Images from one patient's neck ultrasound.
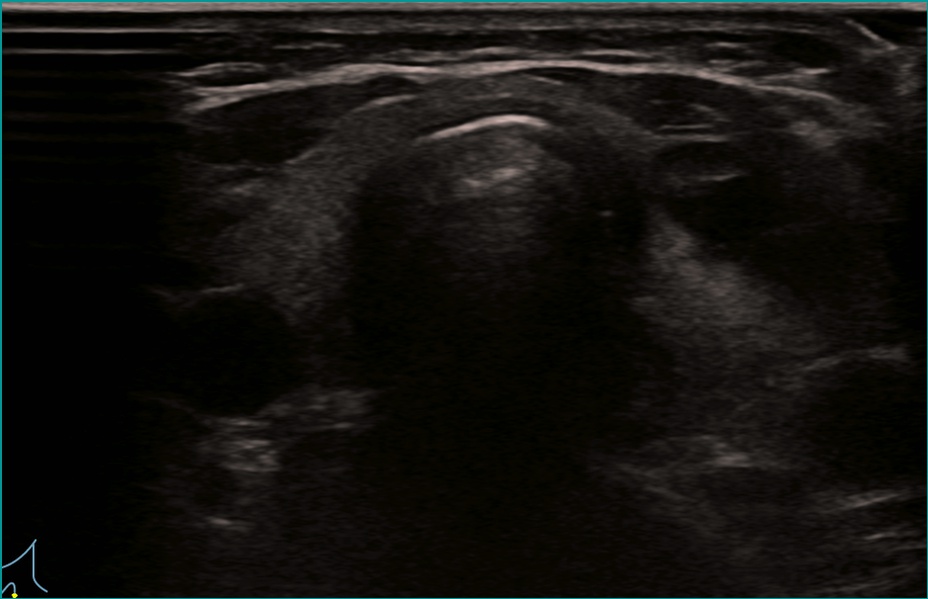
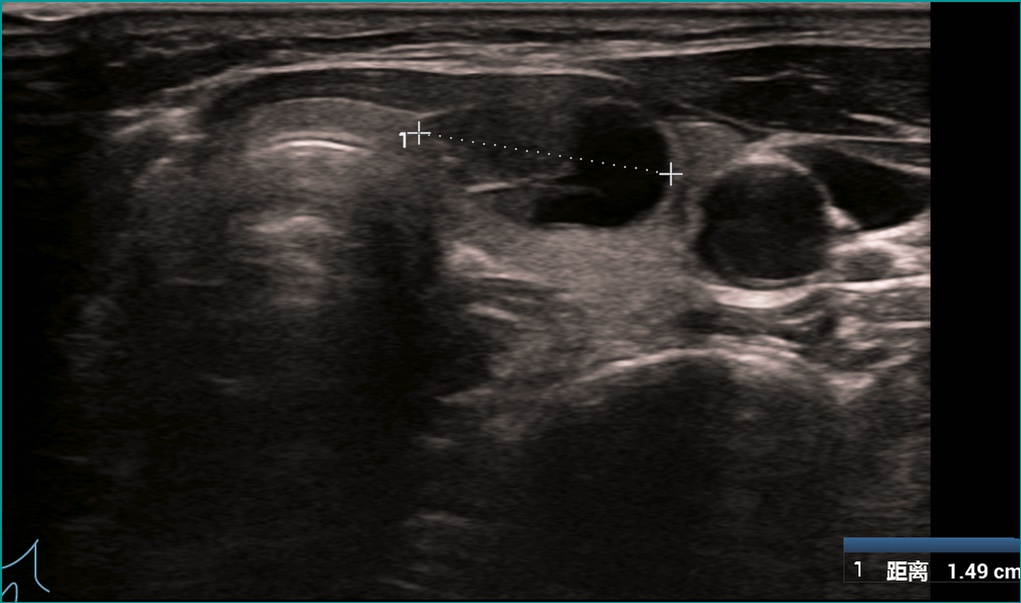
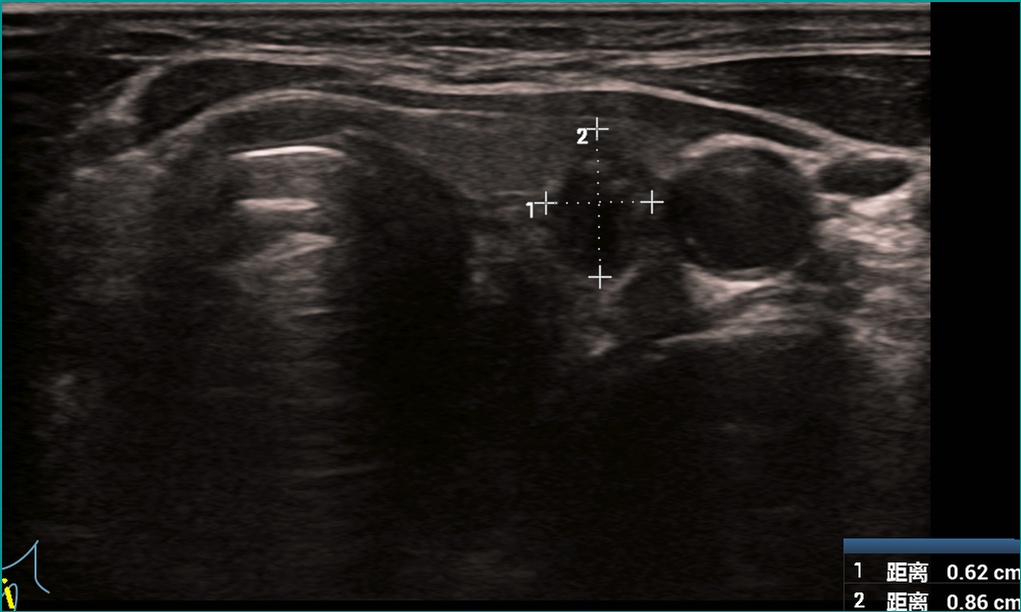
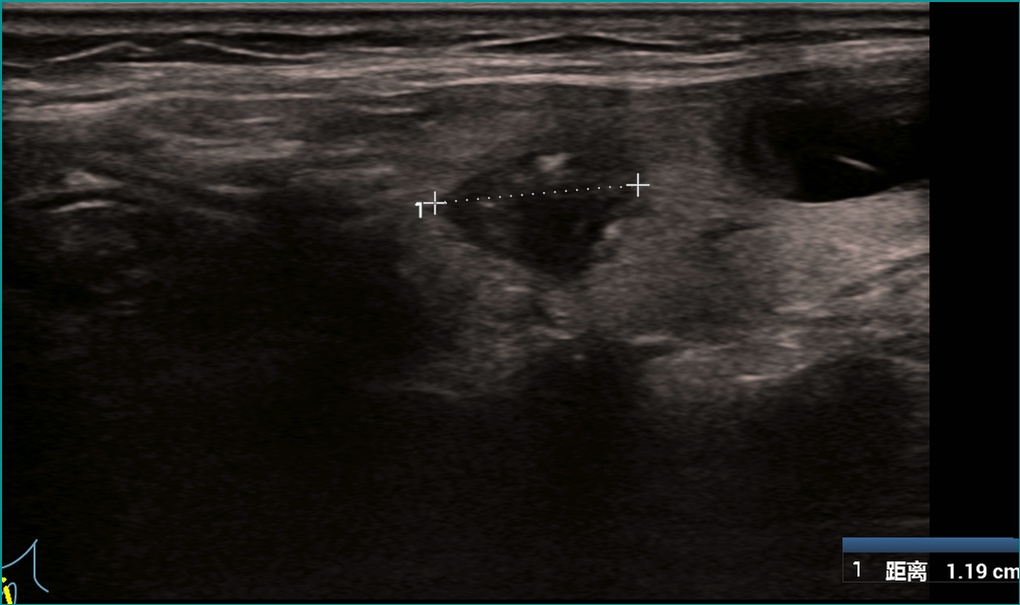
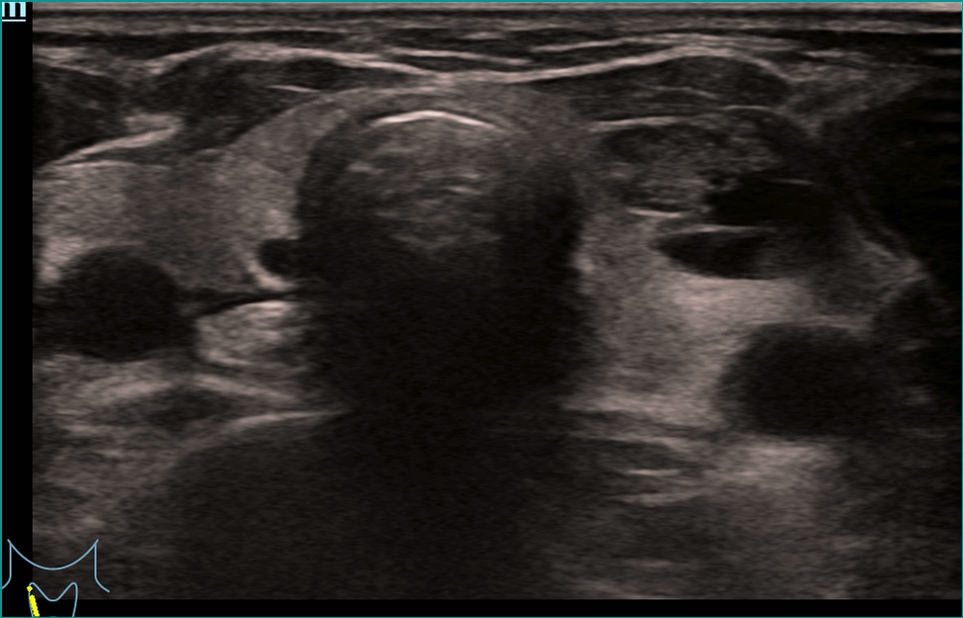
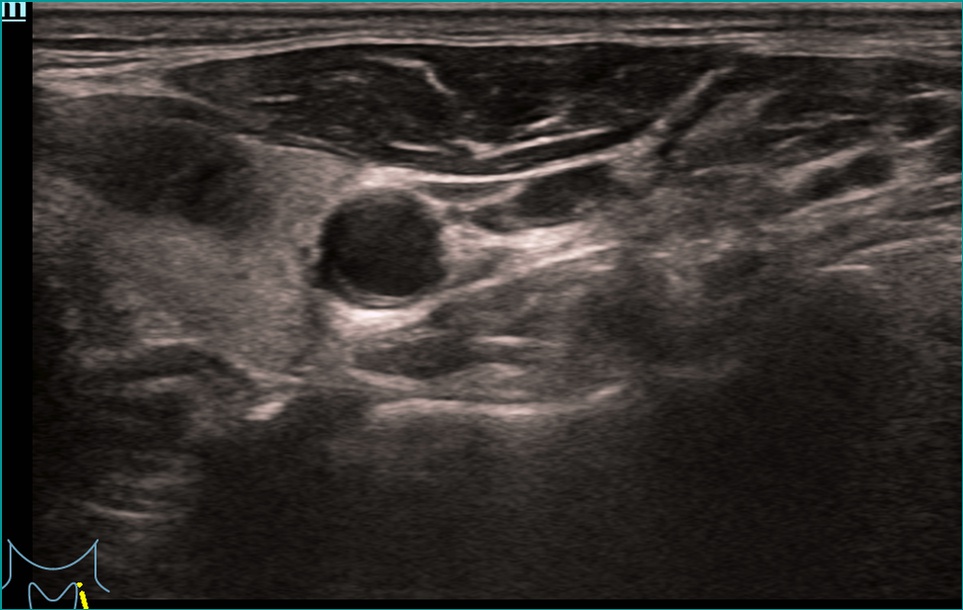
Grey-scale: all images. Transverse: images 1, 2, 3 and 5. Calipers are placed on images 2, 3 and 4.
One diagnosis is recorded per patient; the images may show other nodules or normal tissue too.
The thyroid tissue removed at surgery was malignant on histology.